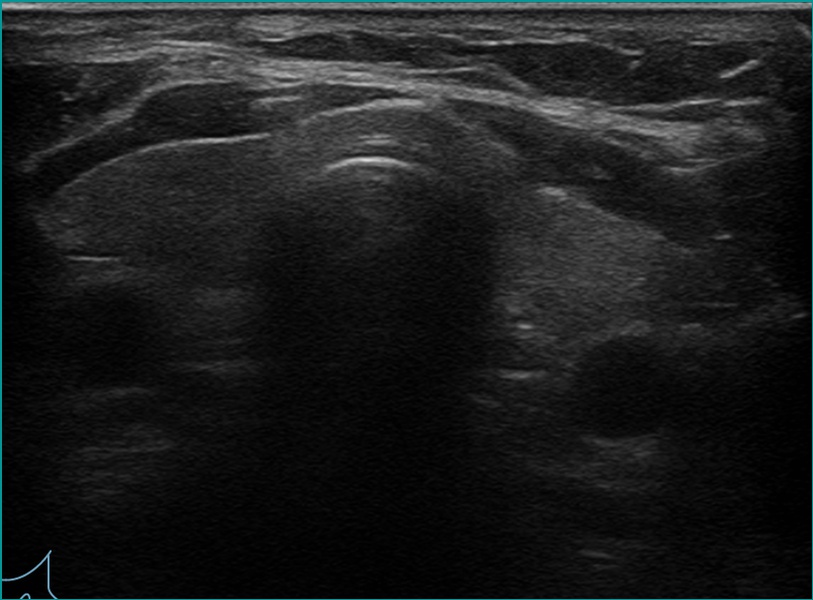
Thyroid ultrasound examination.
Image 1: B-mode, transverse.
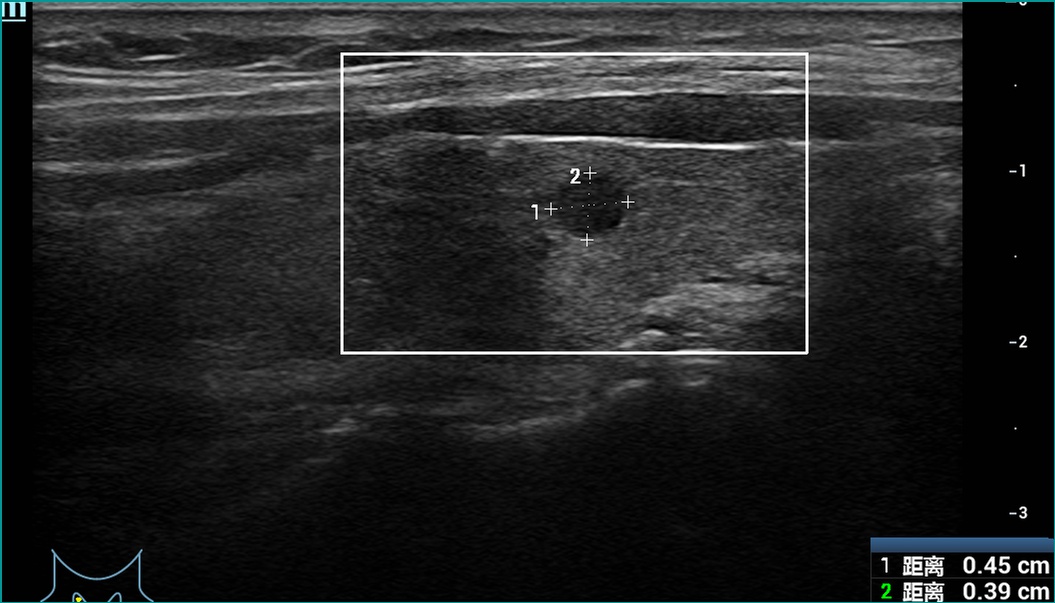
Image 2: Doppler mode, calipers placed.
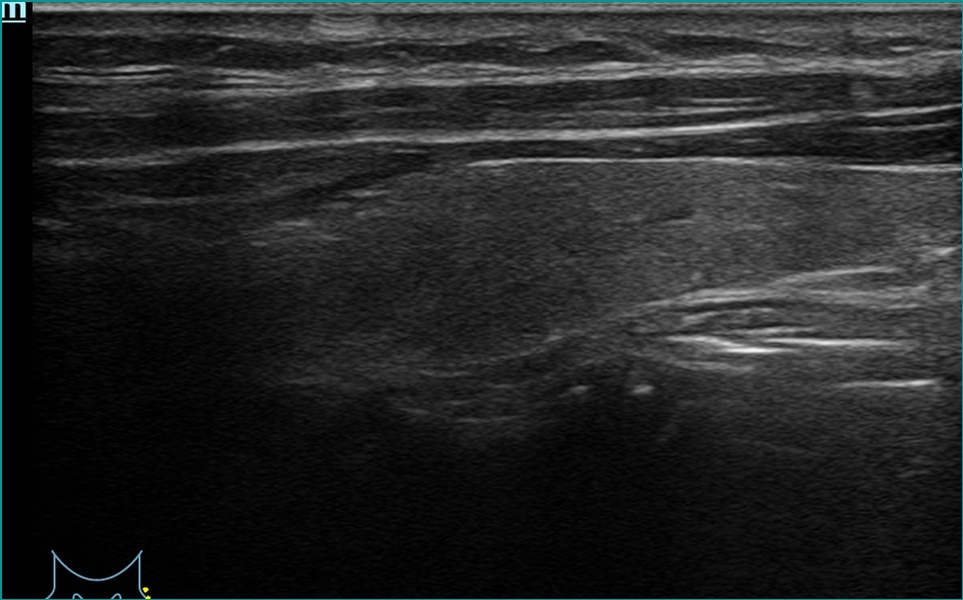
Image 3: B-mode, longitudinal.
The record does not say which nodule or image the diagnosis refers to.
Pathology outcome: malignant.